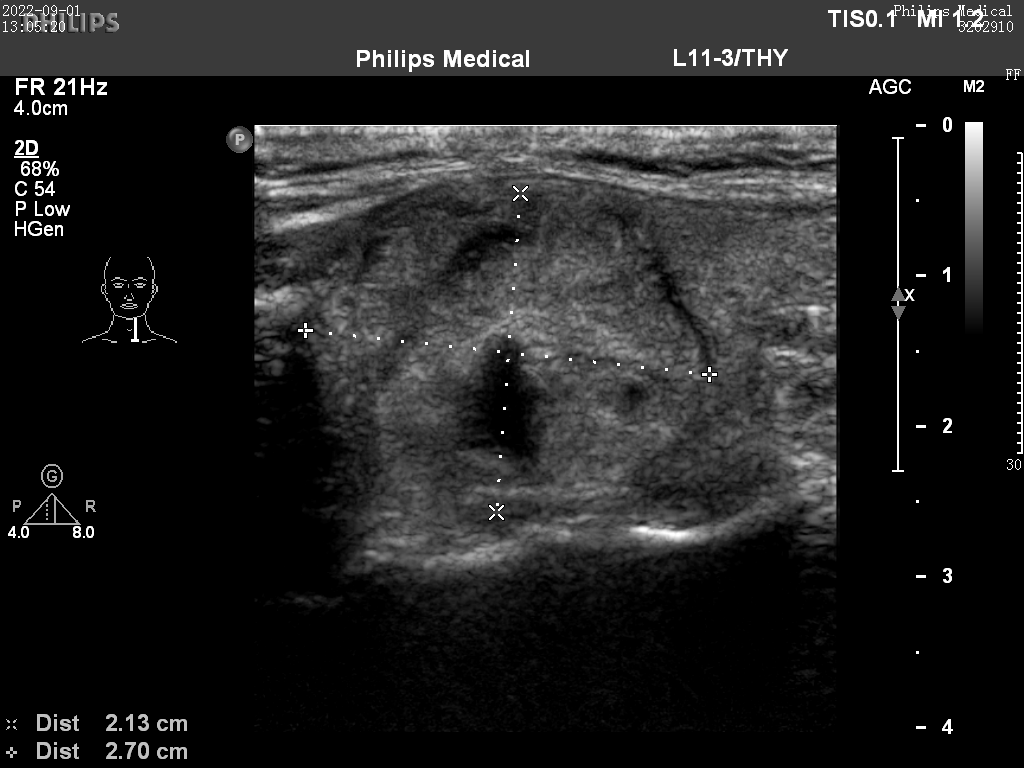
Thyroid and neck sonography.
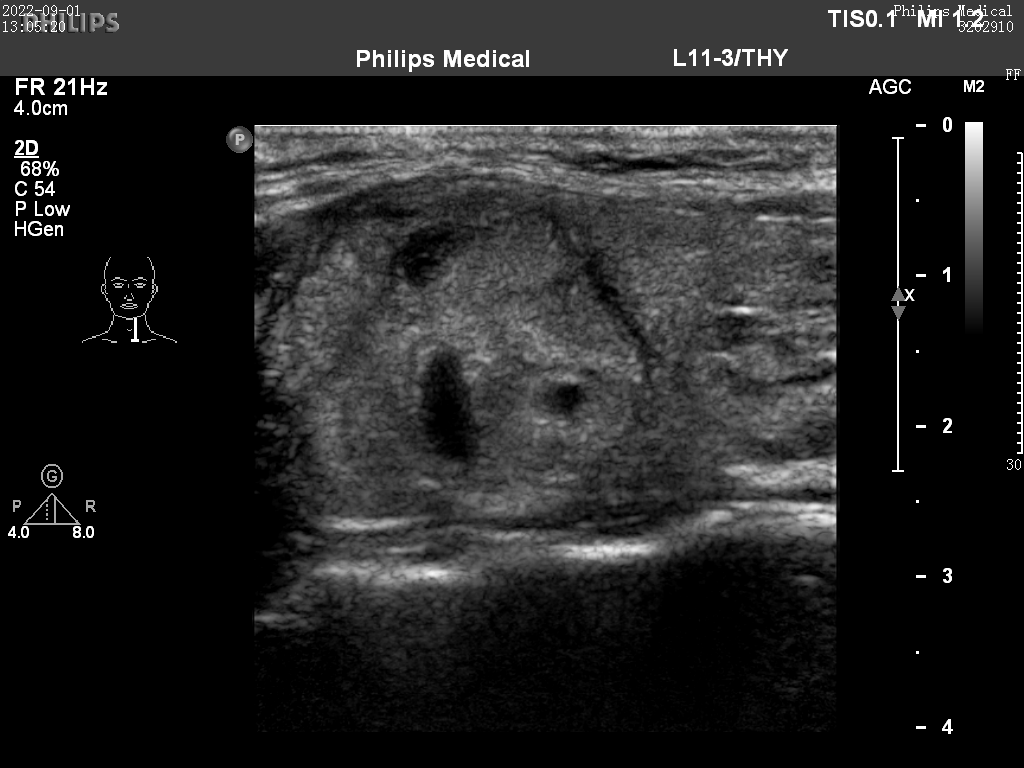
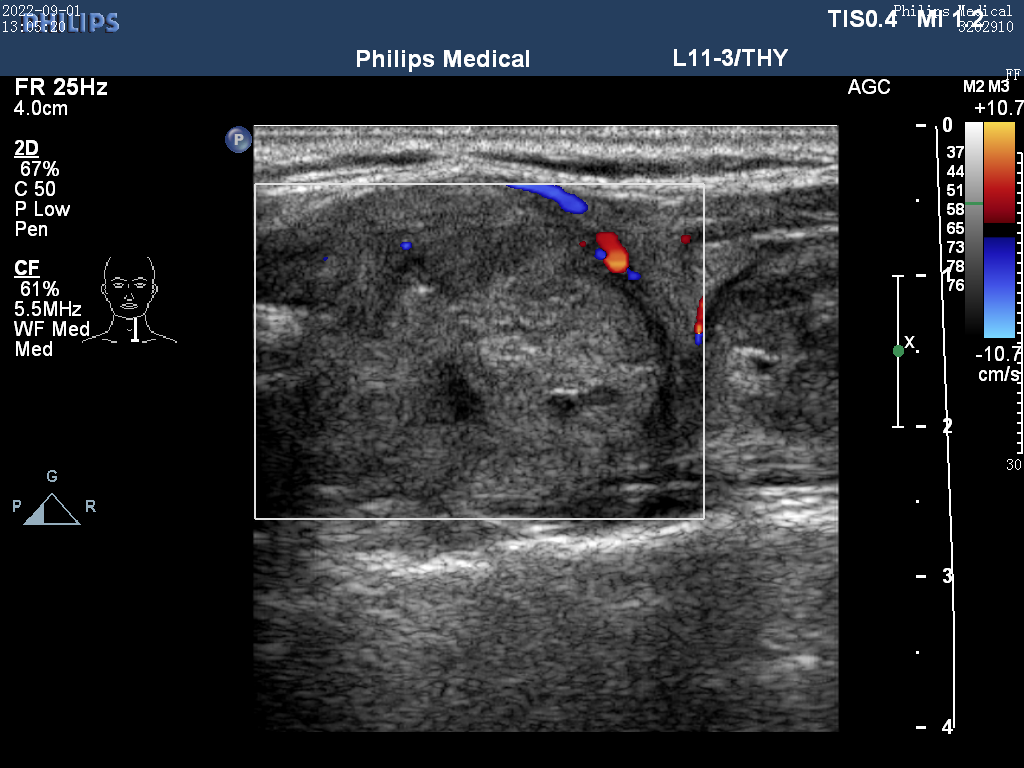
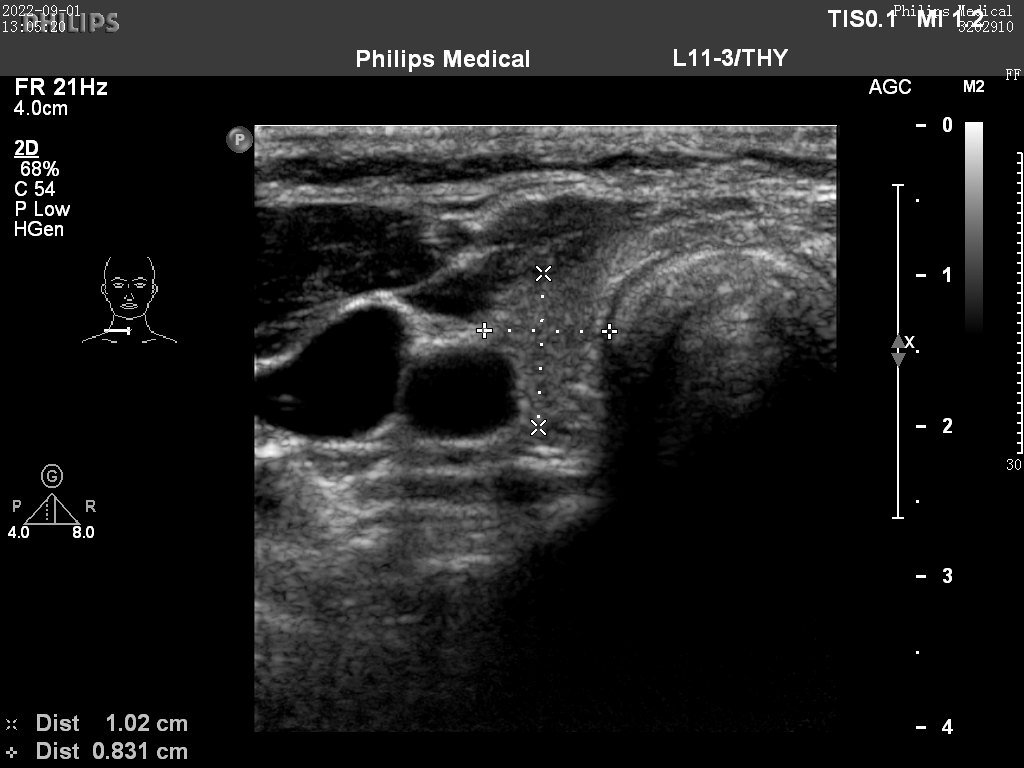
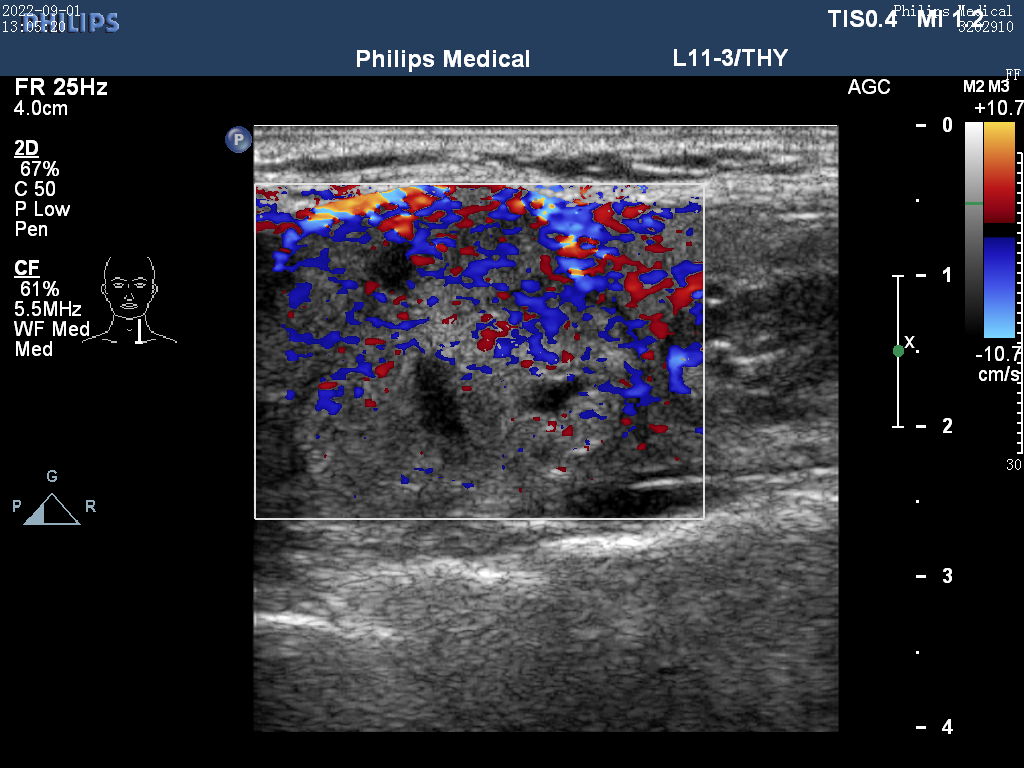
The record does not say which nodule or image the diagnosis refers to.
{"images": [{"image": 1, "mode": "B-mode", "plane": "longitudinal", "calipers": true}, {"image": 2, "mode": "B-mode", "plane": "longitudinal", "calipers": false}, {"image": 3, "mode": "colour Doppler", "plane": "longitudinal", "calipers": false}, {"image": 4, "mode": "B-mode", "plane": null, "calipers": true}, {"image": 5, "mode": "colour Doppler", "plane": null, "calipers": false}], "surgical_pathology": "benign"}